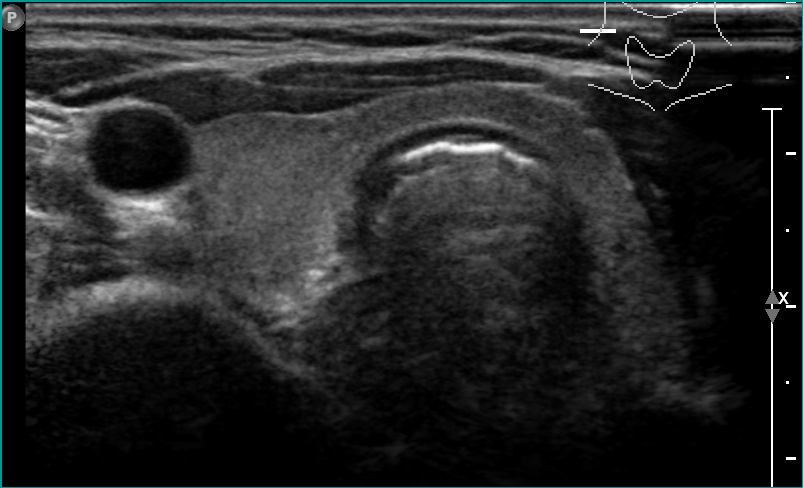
Ultrasound of the thyroid and neck.
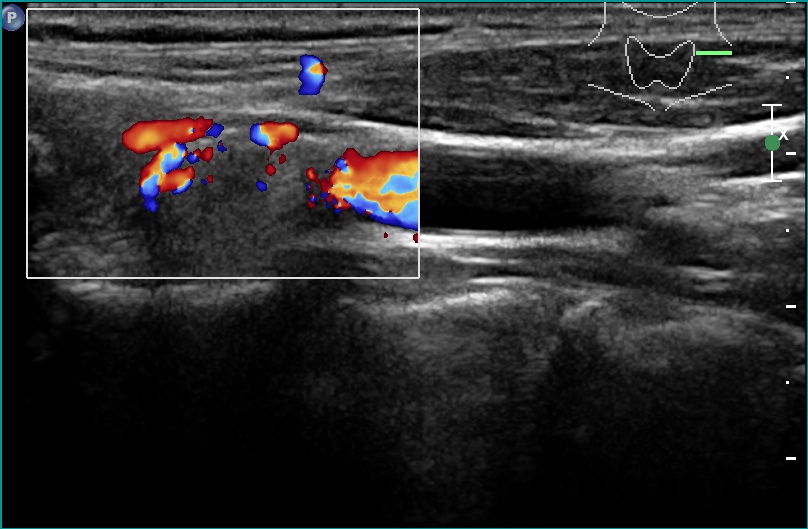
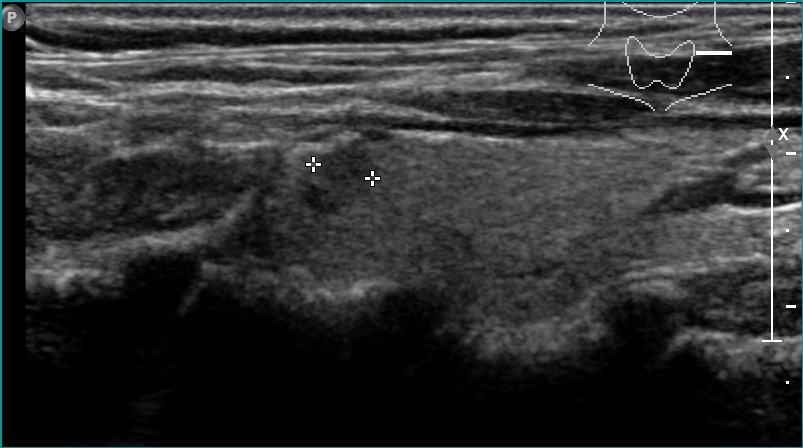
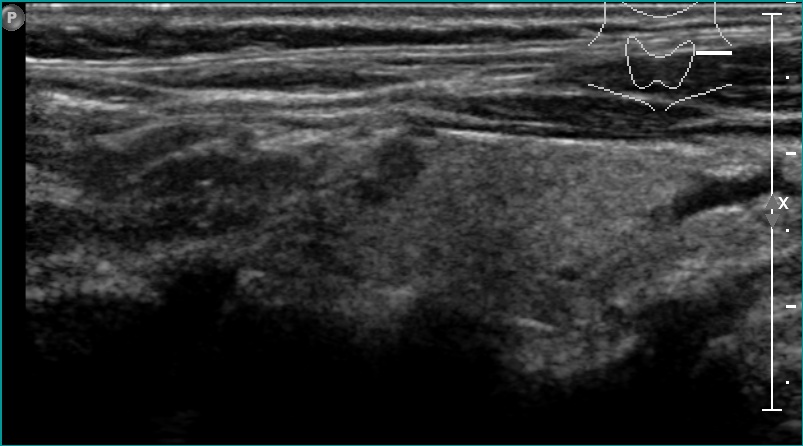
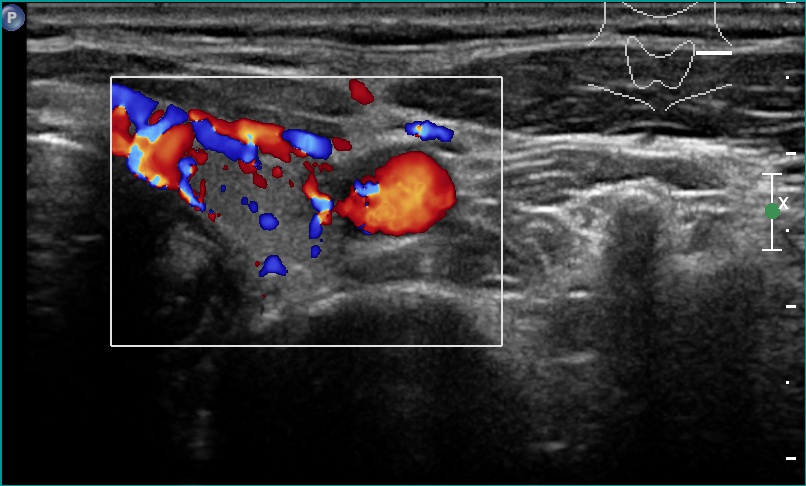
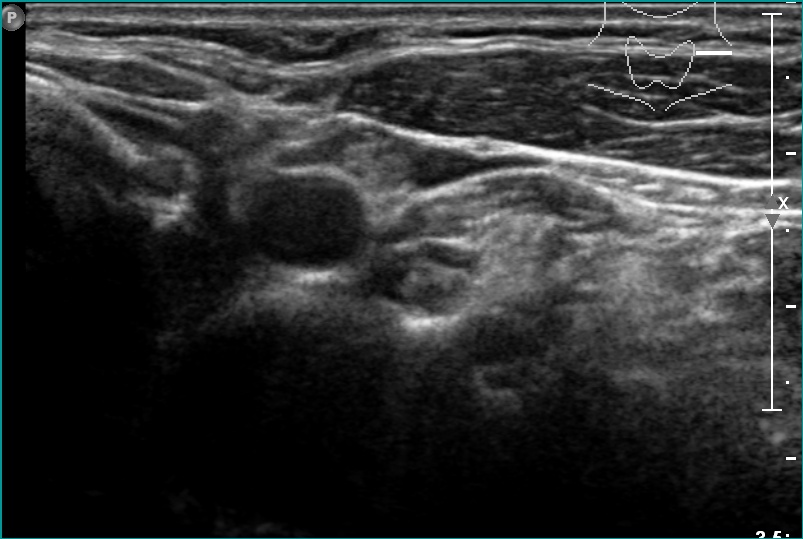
Grey-scale: images 1, 3, 4 and 6. Colour flow Doppler: images 2 and 5. Transverse: images 1 and 5. Calipers are placed on image 3.
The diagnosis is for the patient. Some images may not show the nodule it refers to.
Postoperative pathology: malignant.